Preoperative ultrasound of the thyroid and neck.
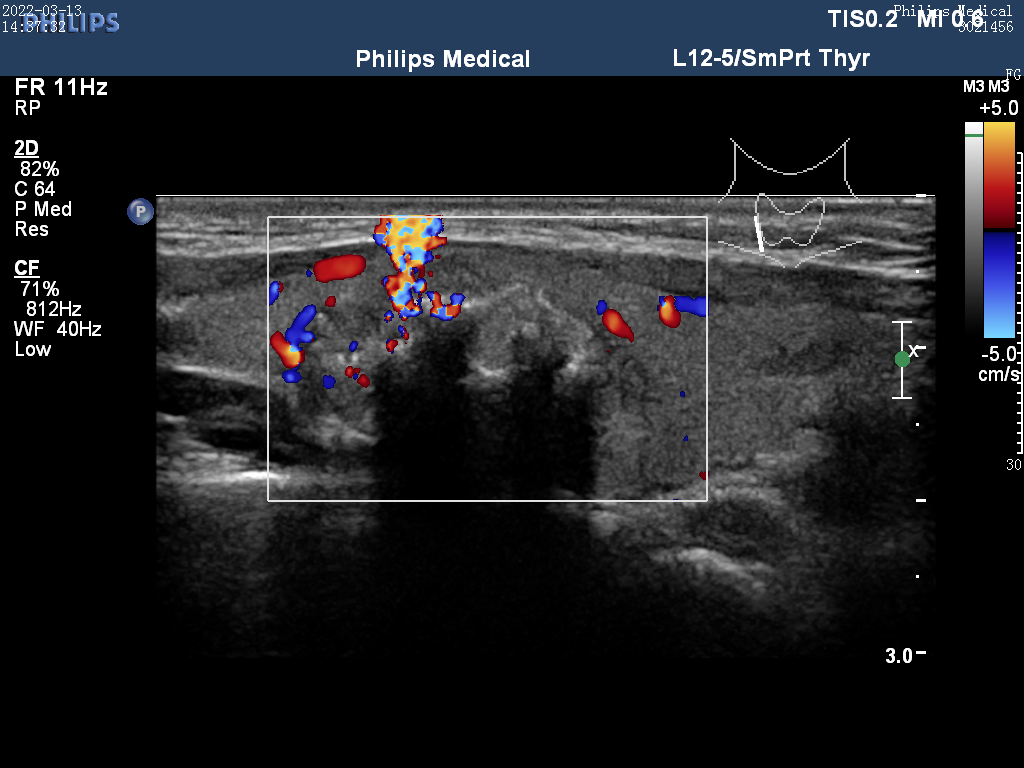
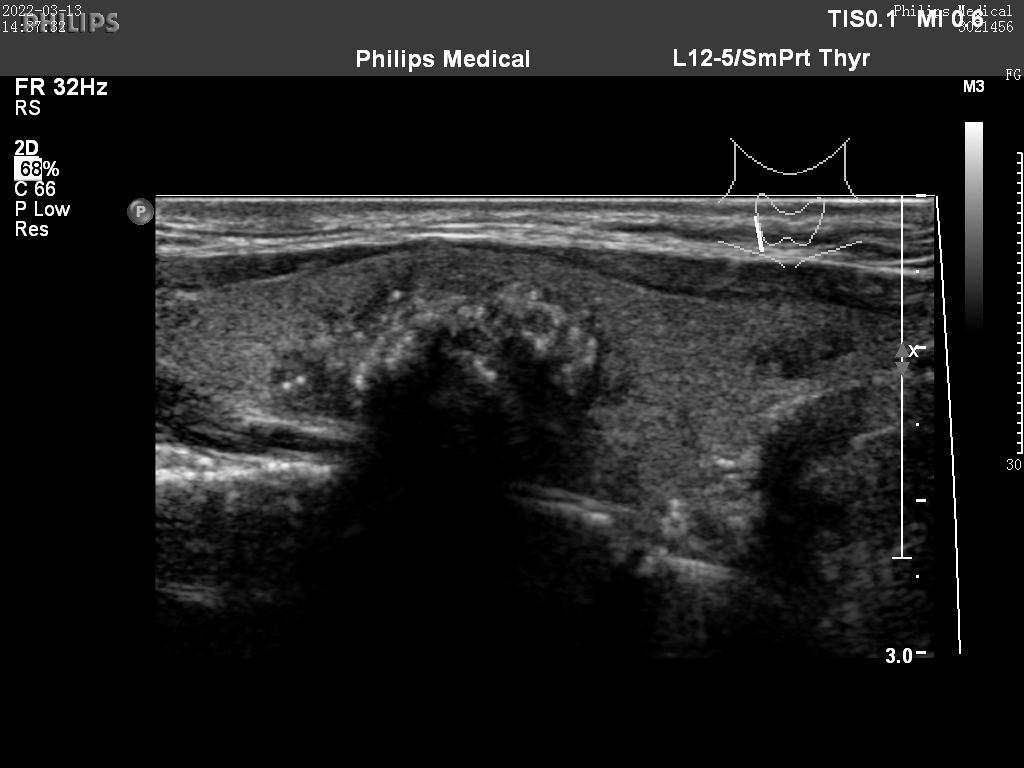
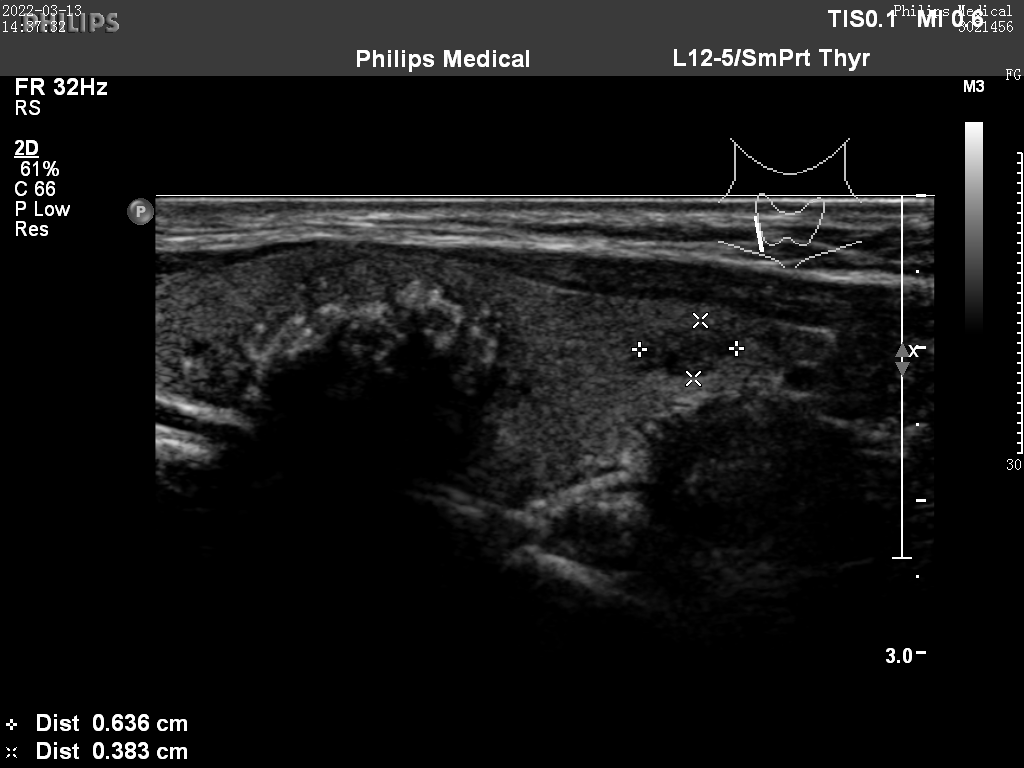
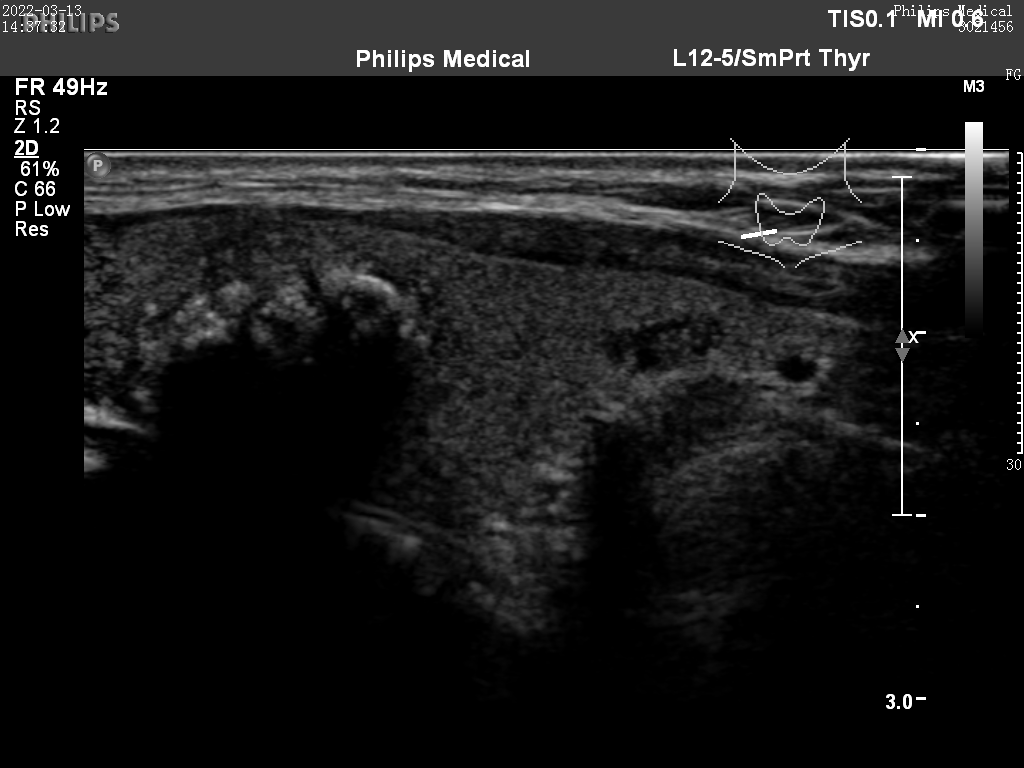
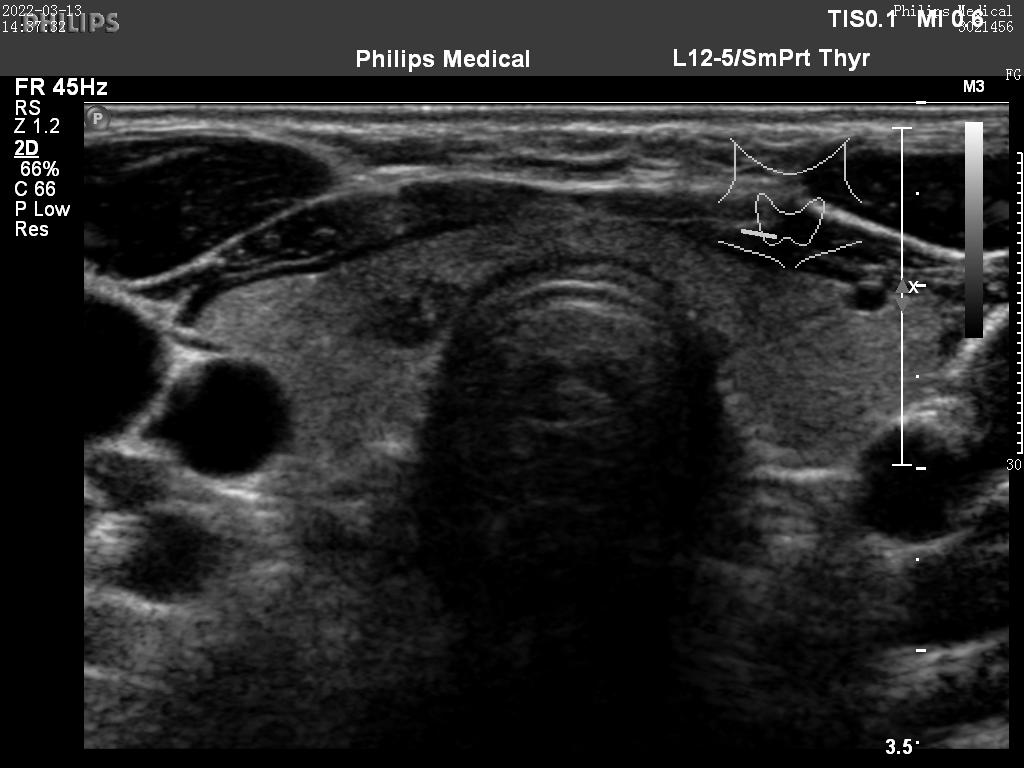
Grey-scale: images 2, 3, 4 and 5. Colour Doppler: image 1. Transverse: images 4 and 5. Calipers are placed on image 3.
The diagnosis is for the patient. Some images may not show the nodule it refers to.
Histology (surgical specimen): malignant.